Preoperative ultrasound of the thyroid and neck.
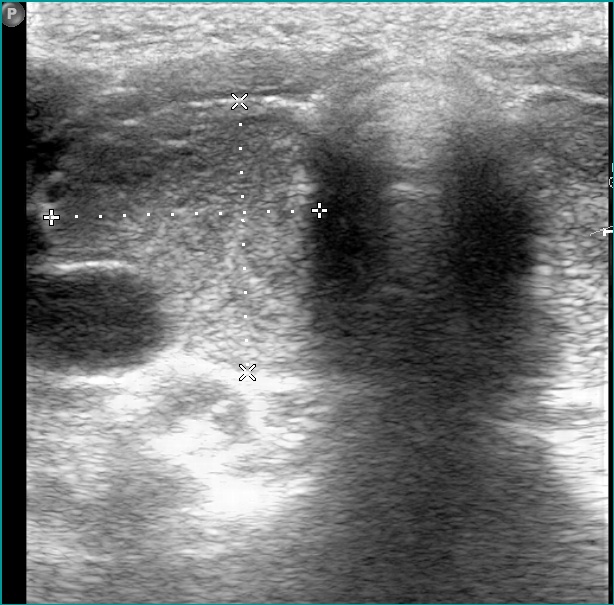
Image 1: B-mode, with calipers.
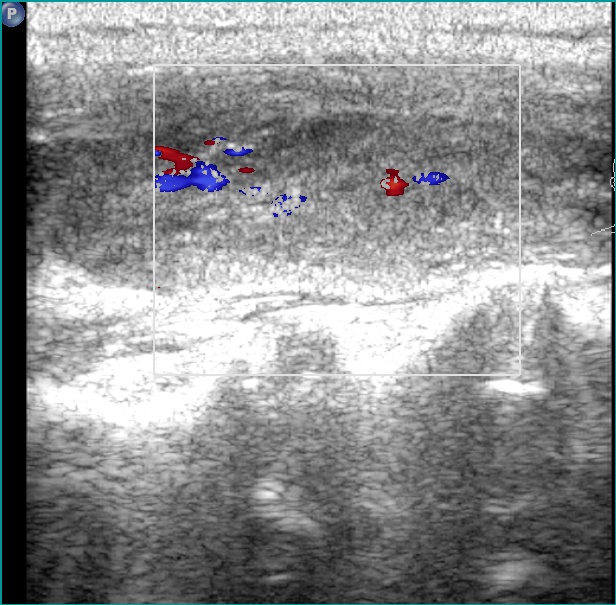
Image 2: Colour Doppler, longitudinal.
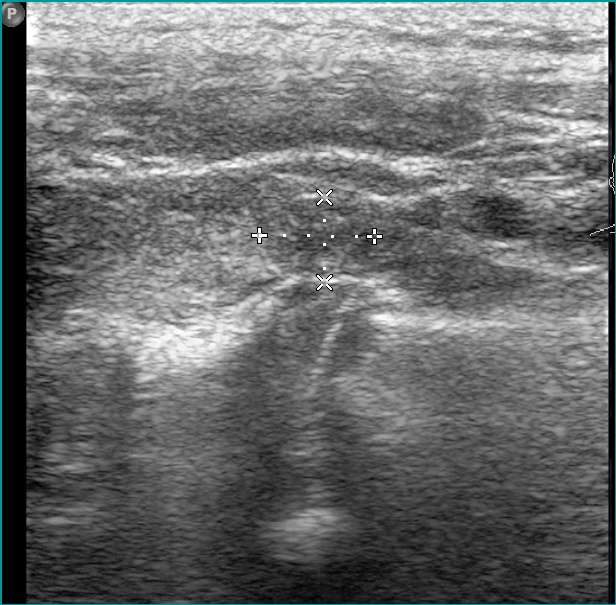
Image 3: B-mode, with calipers.
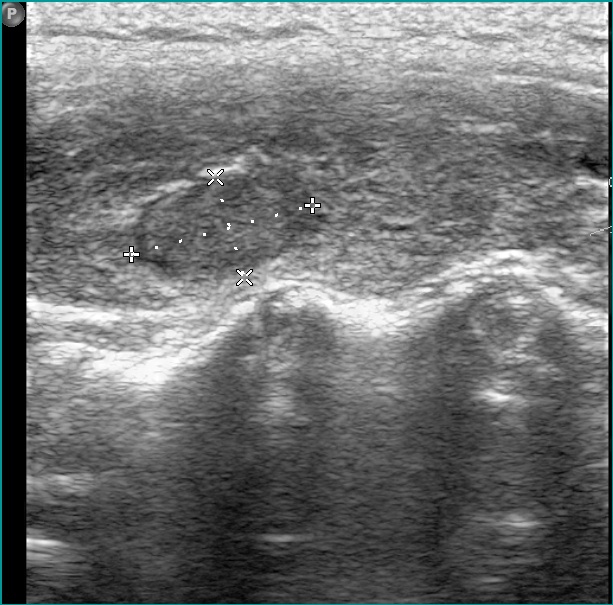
Image 4: B-mode, longitudinal, with calipers.
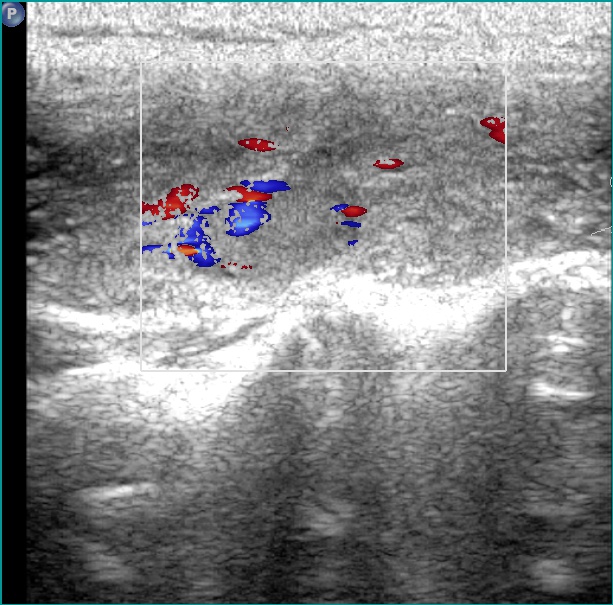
Image 5: Colour Doppler.
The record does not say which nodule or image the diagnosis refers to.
Final histological diagnosis after thyroidectomy: malignant.